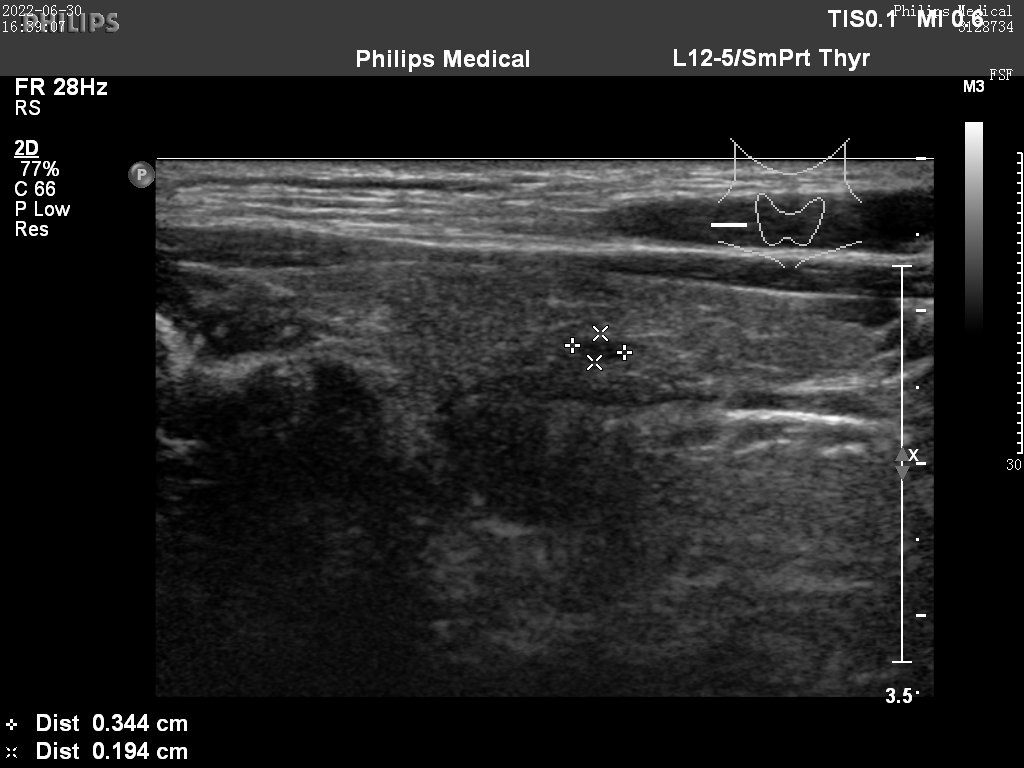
Thyroid sonography.
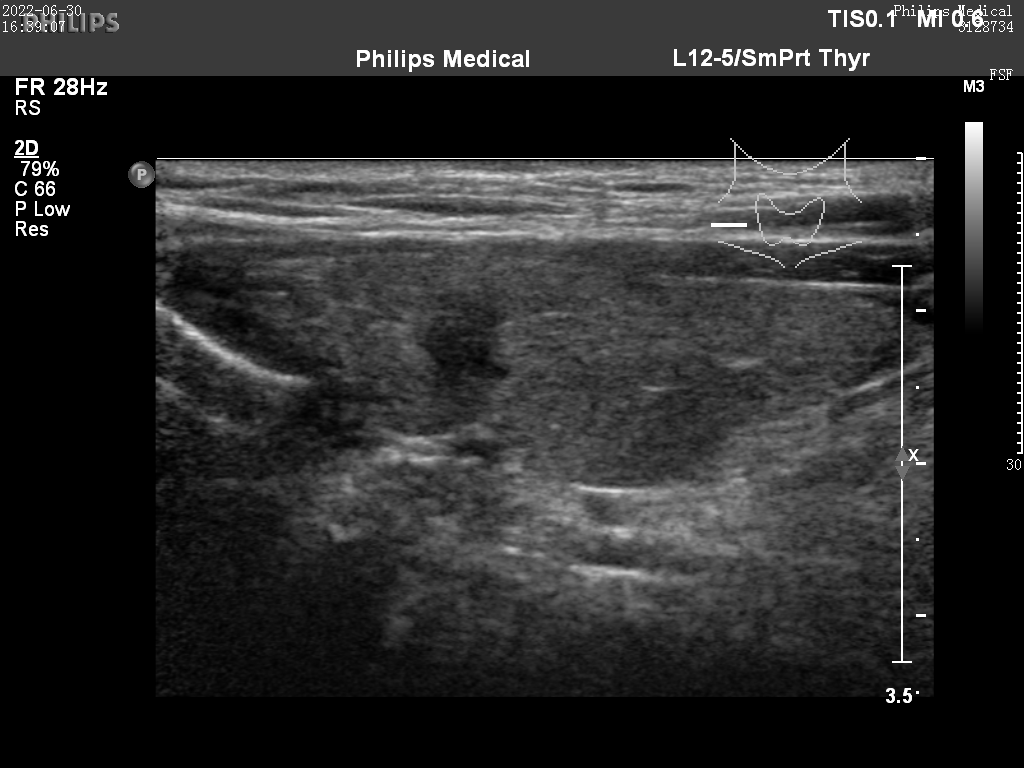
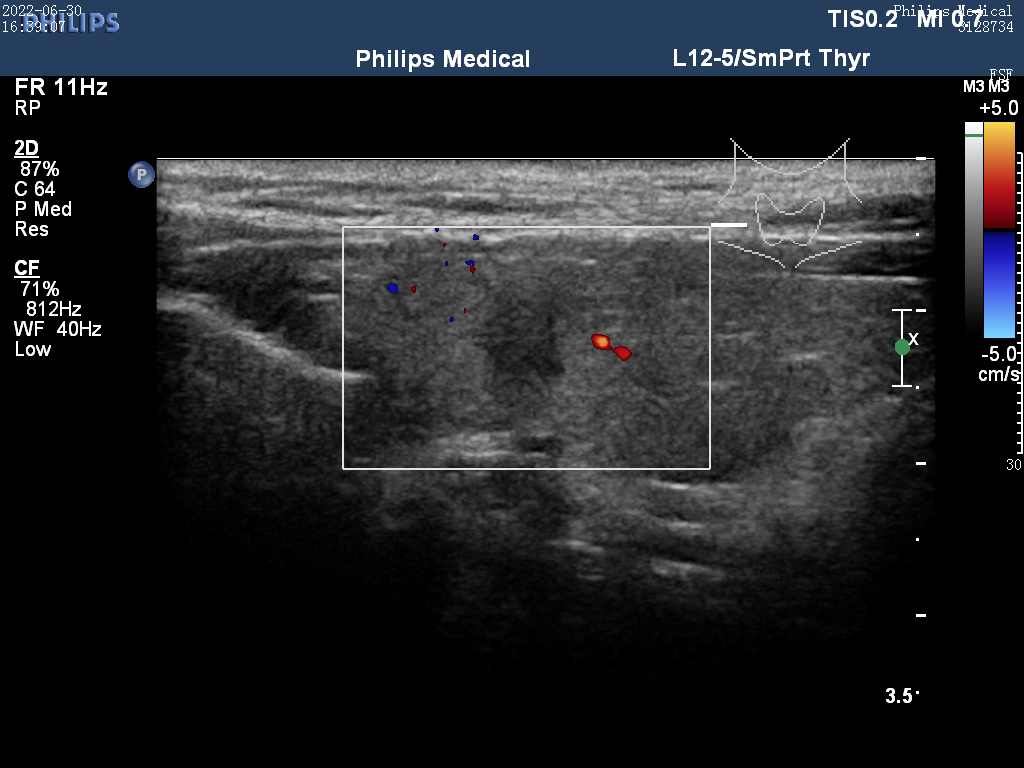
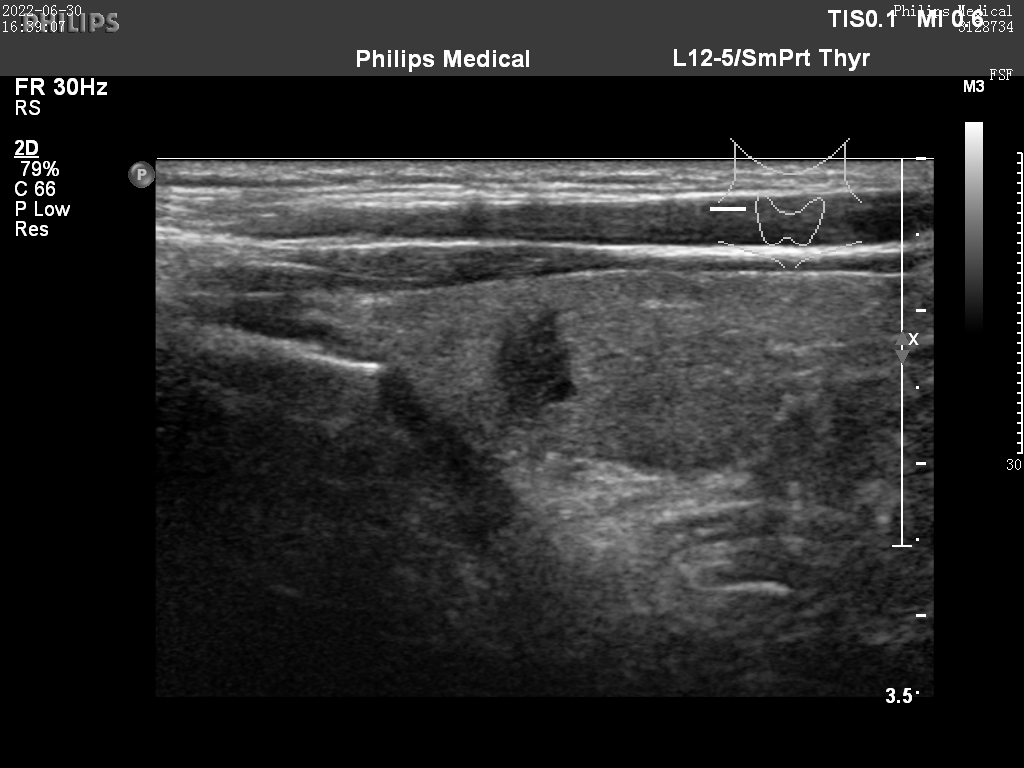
B-mode: images 1, 2 and 4. Colour Doppler: image 3. Calipers are placed on image 1.
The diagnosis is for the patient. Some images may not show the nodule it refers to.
Final histological diagnosis after thyroidectomy: malignant.